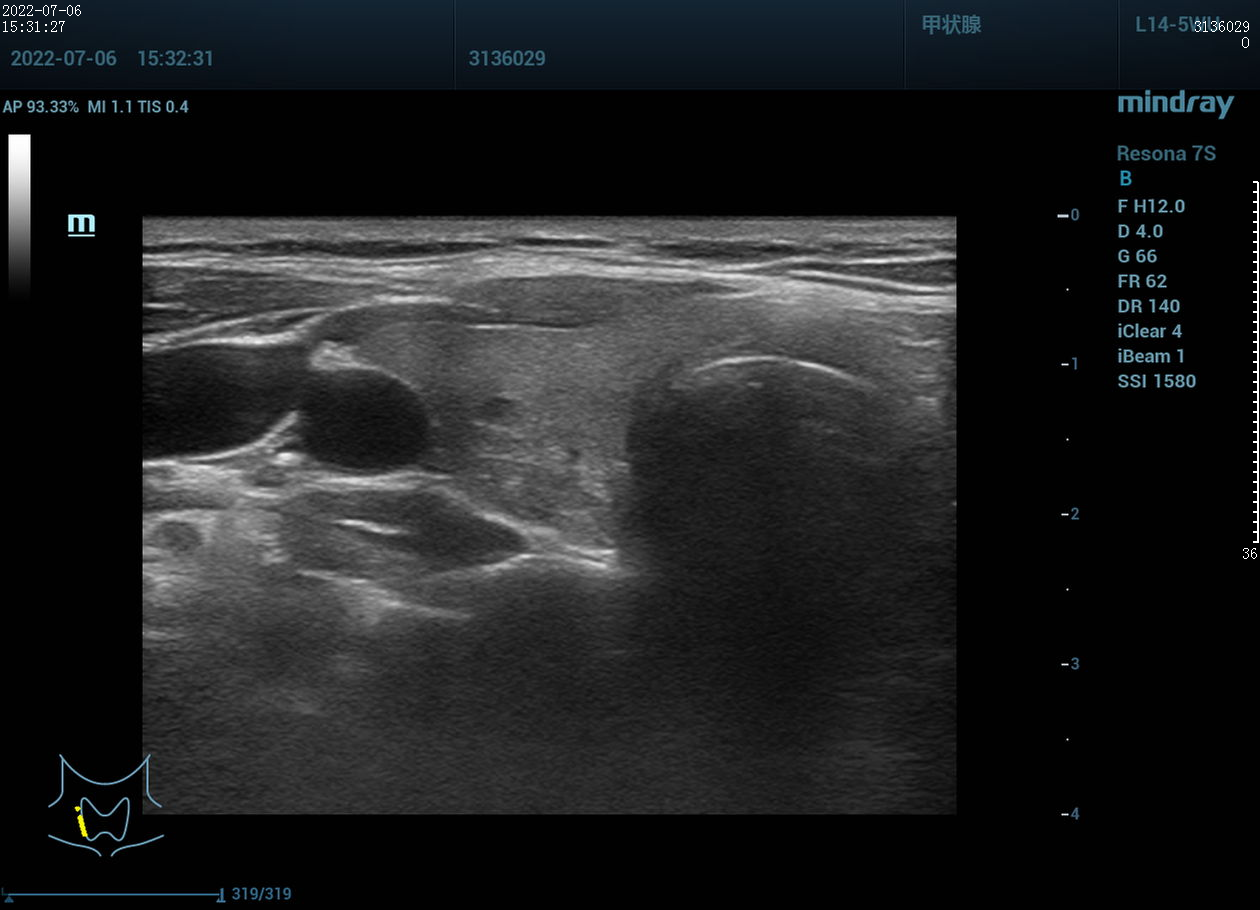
Thyroid ultrasound examination, with neck views.
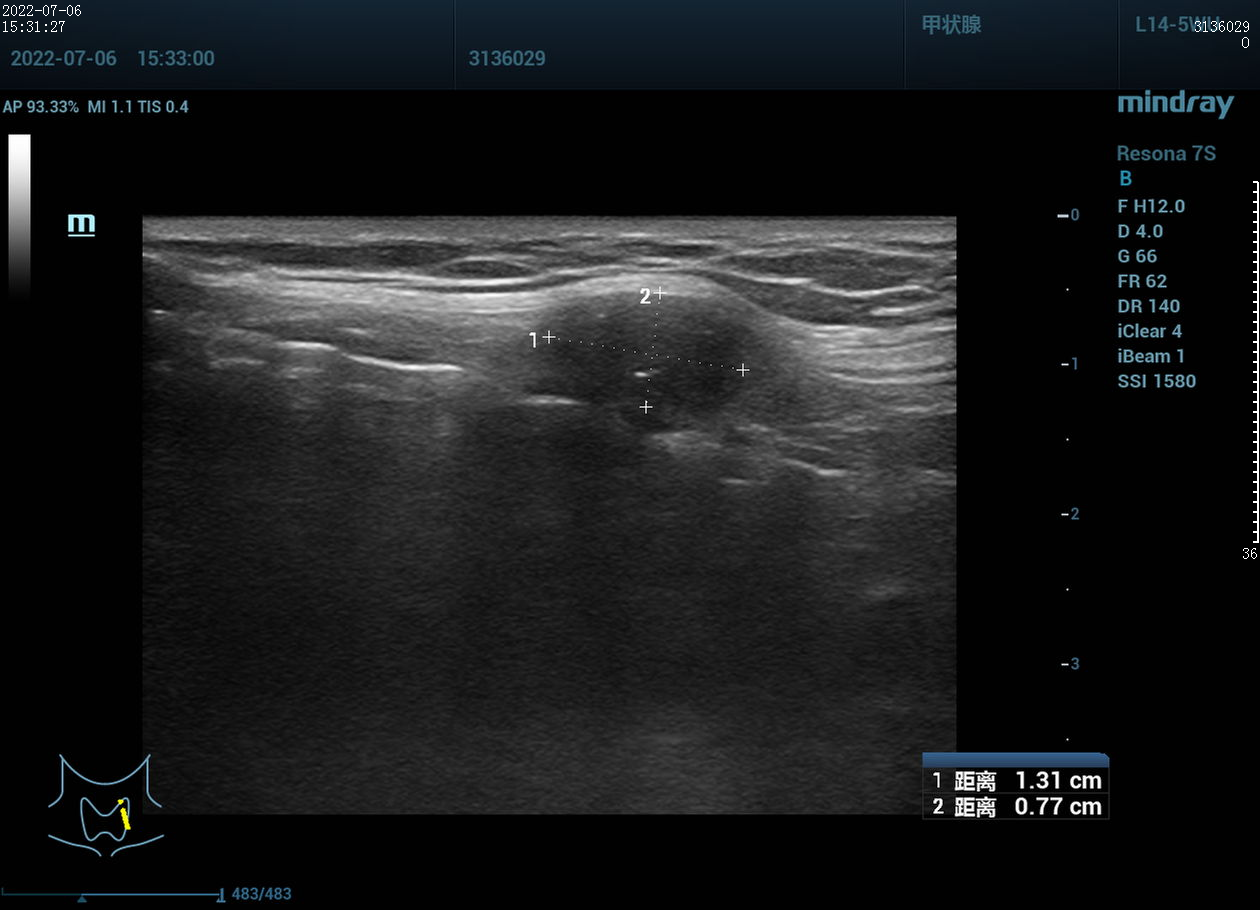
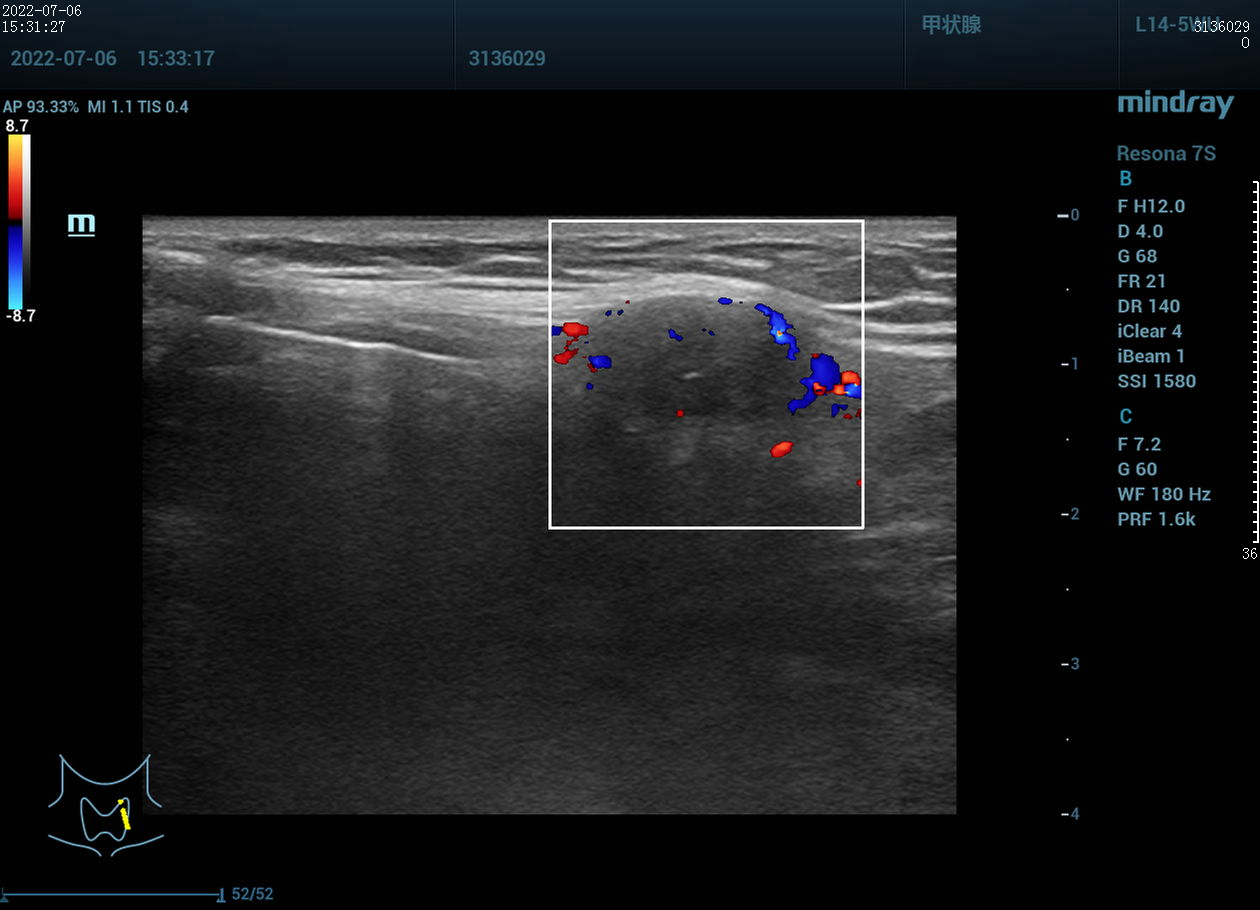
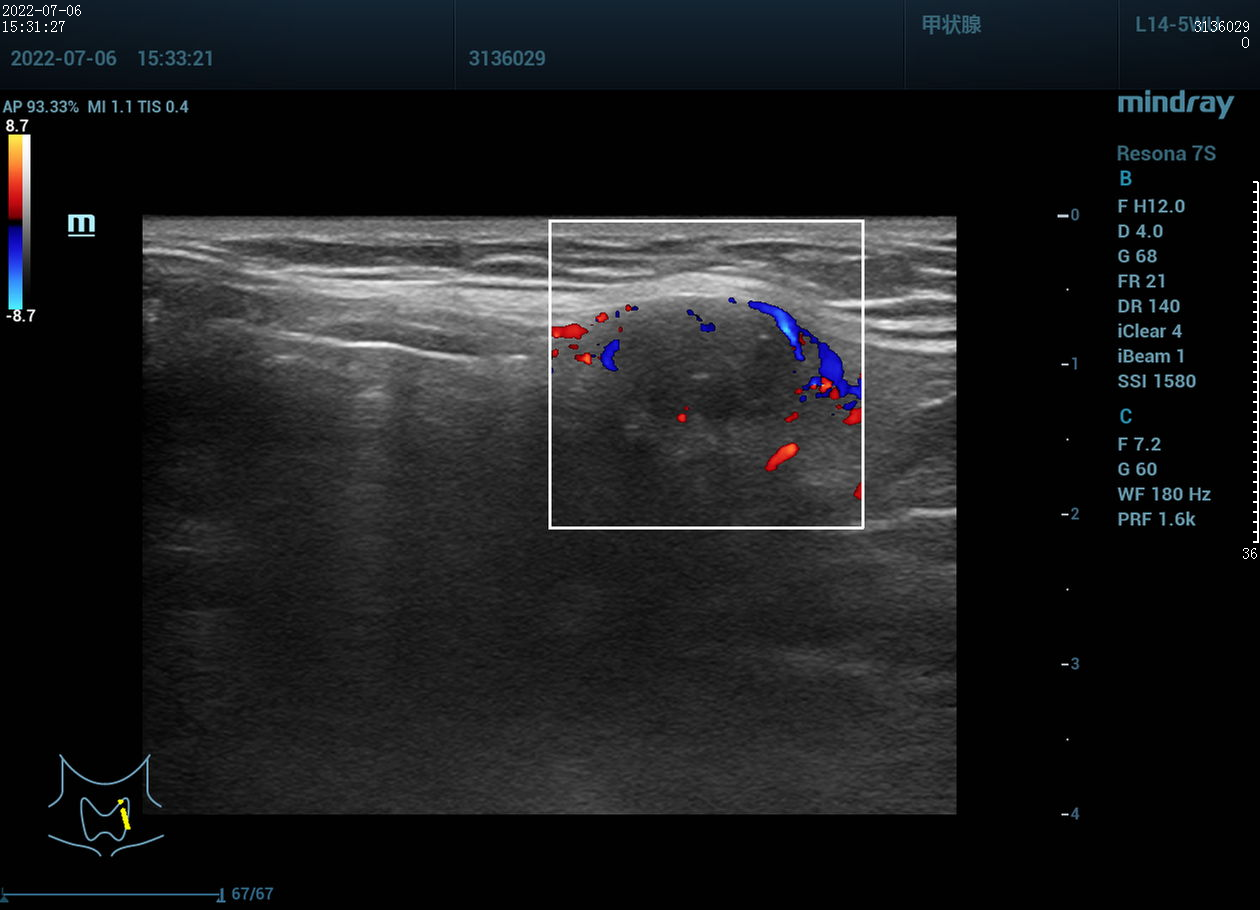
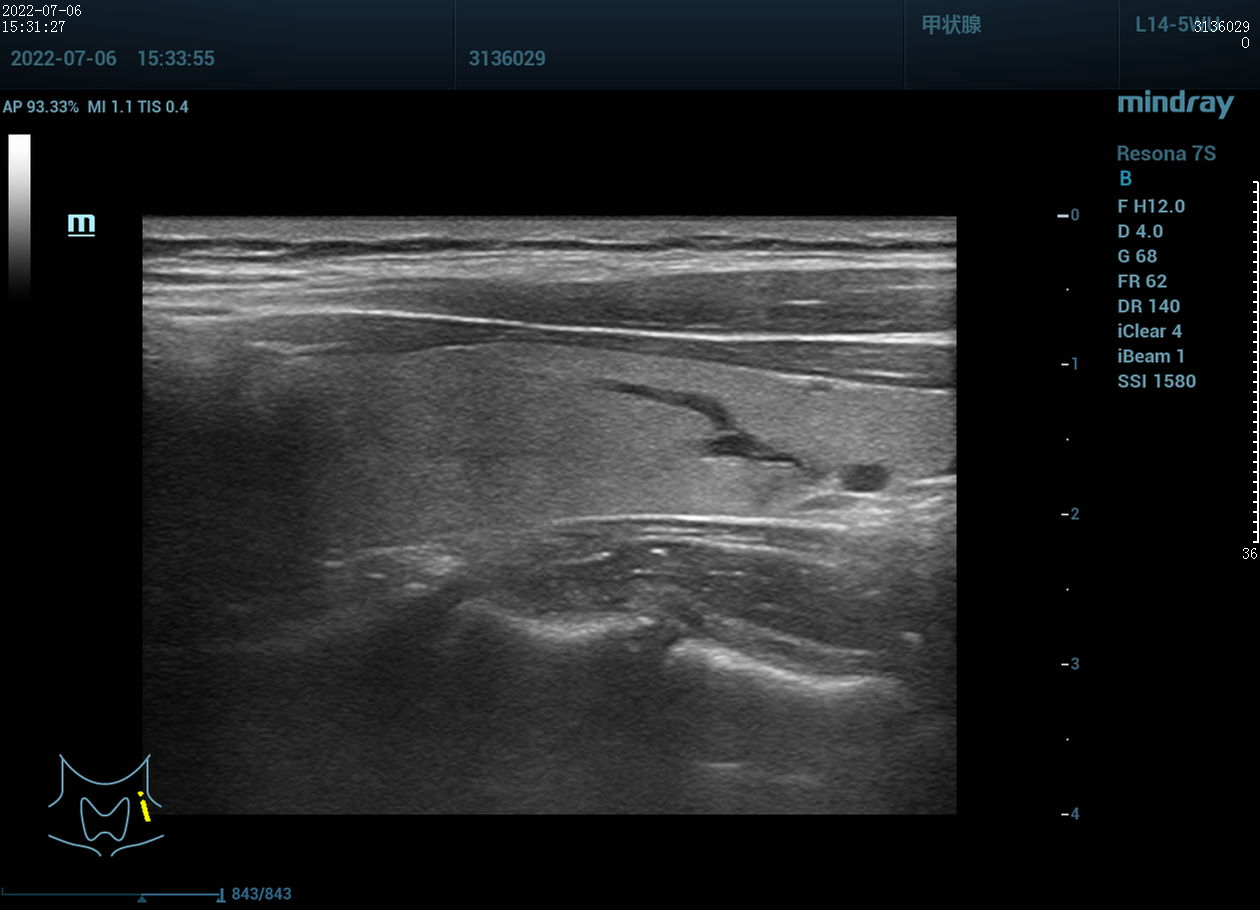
B-mode: images 1, 2 and 5. Colour flow Doppler: images 3 and 4. Longitudinal: images 3 and 4. Calipers on image 2.
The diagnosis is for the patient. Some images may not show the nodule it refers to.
Histology (surgical specimen): benign.